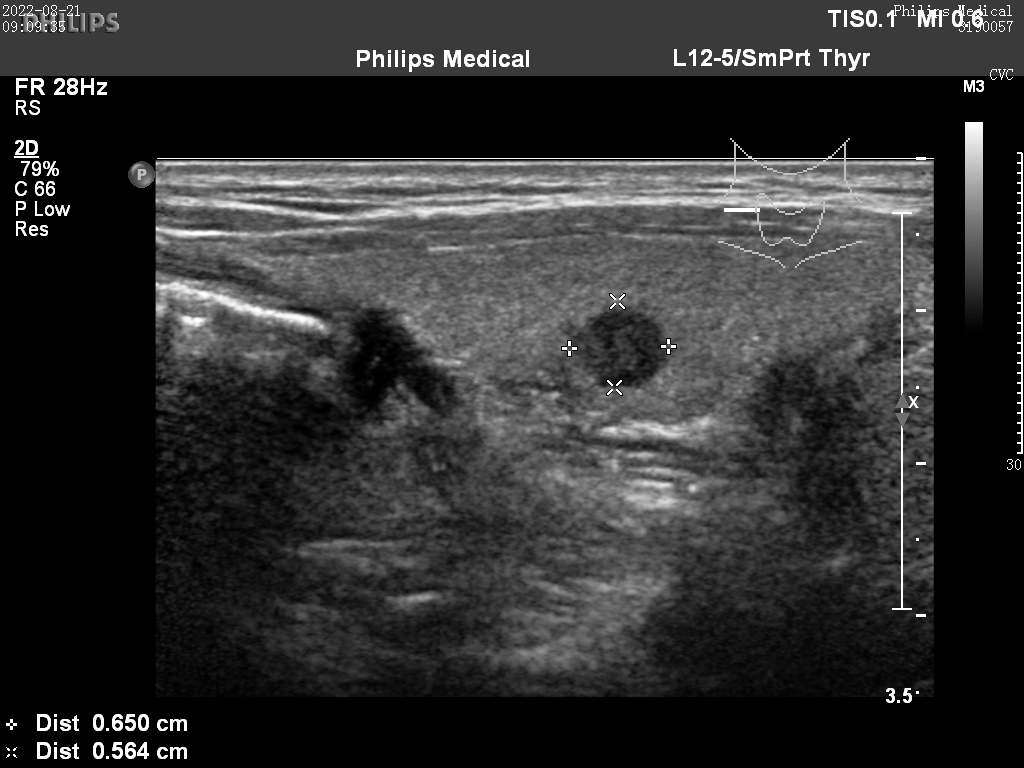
Thyroid and neck sonography.
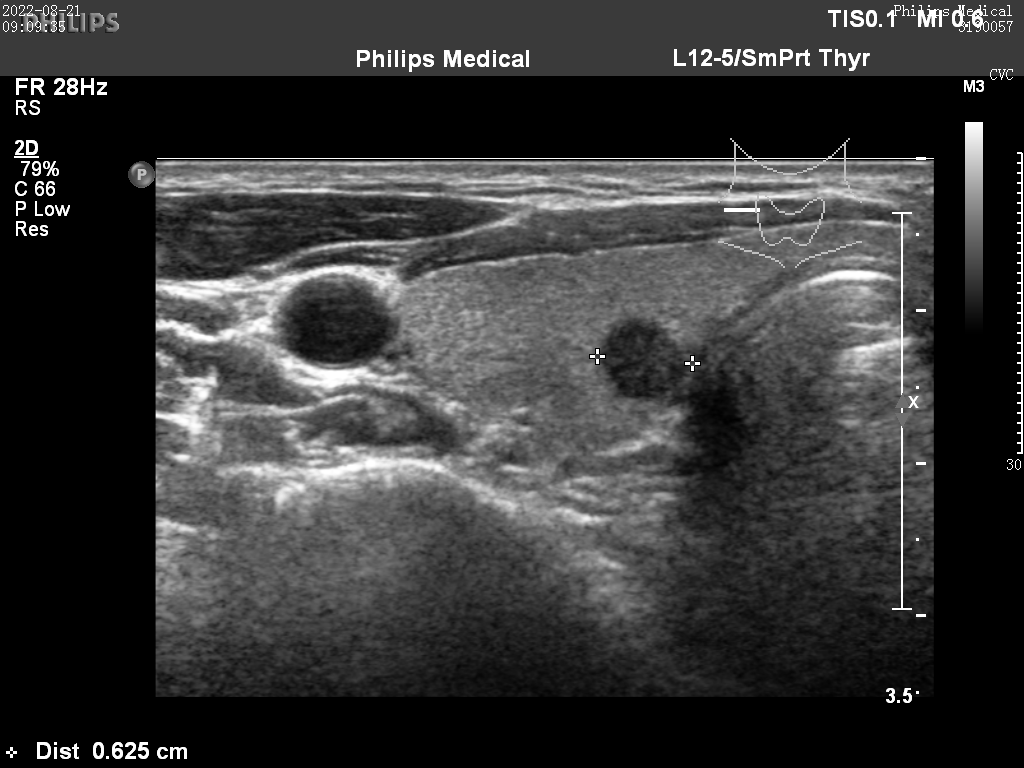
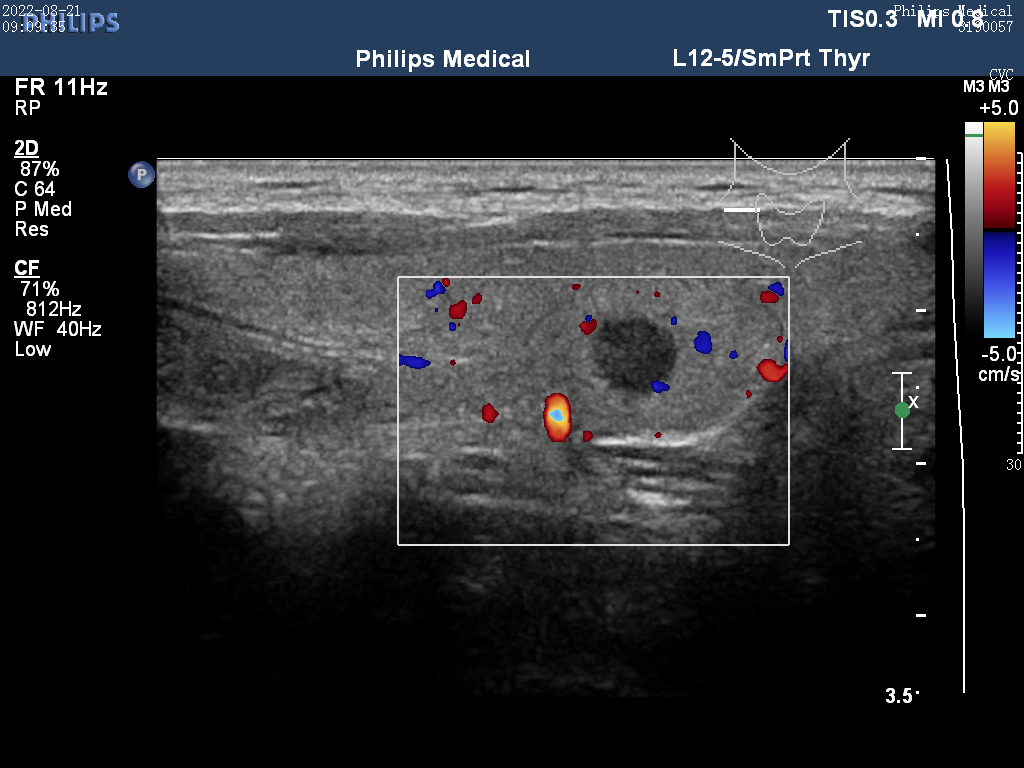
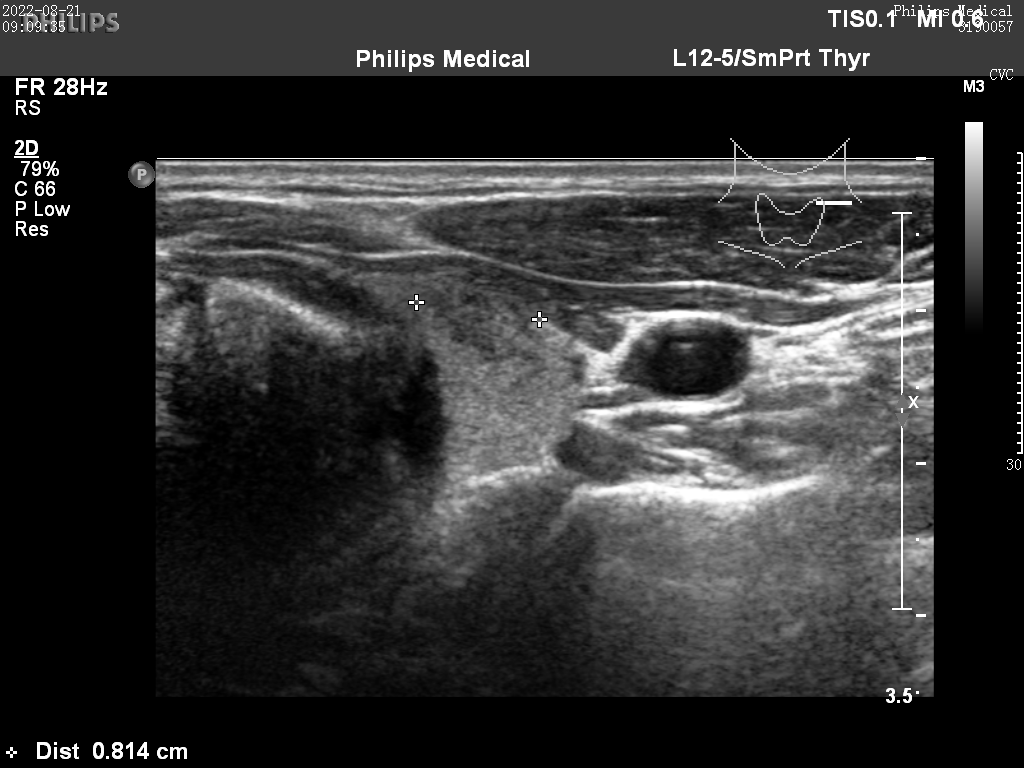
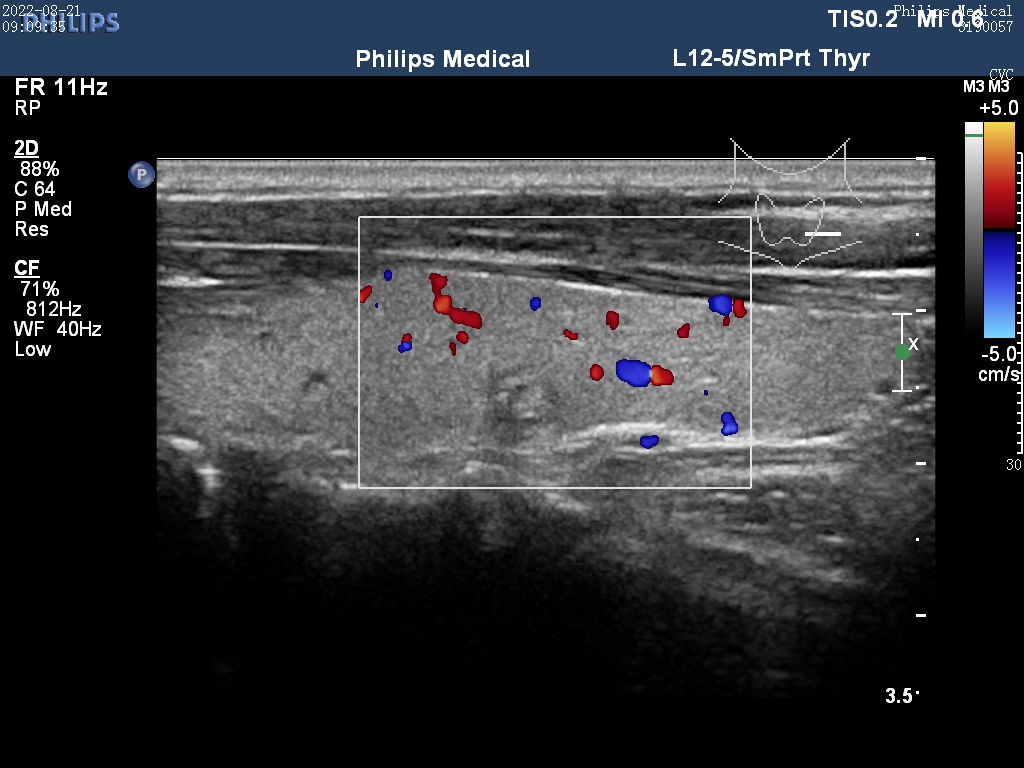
B-mode: images 1, 2 and 4. Colour Doppler: images 3 and 5. Transverse: images 2 and 4. Calipers on images 1, 2 and 4.
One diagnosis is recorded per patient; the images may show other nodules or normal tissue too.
Surgical histology: malignant.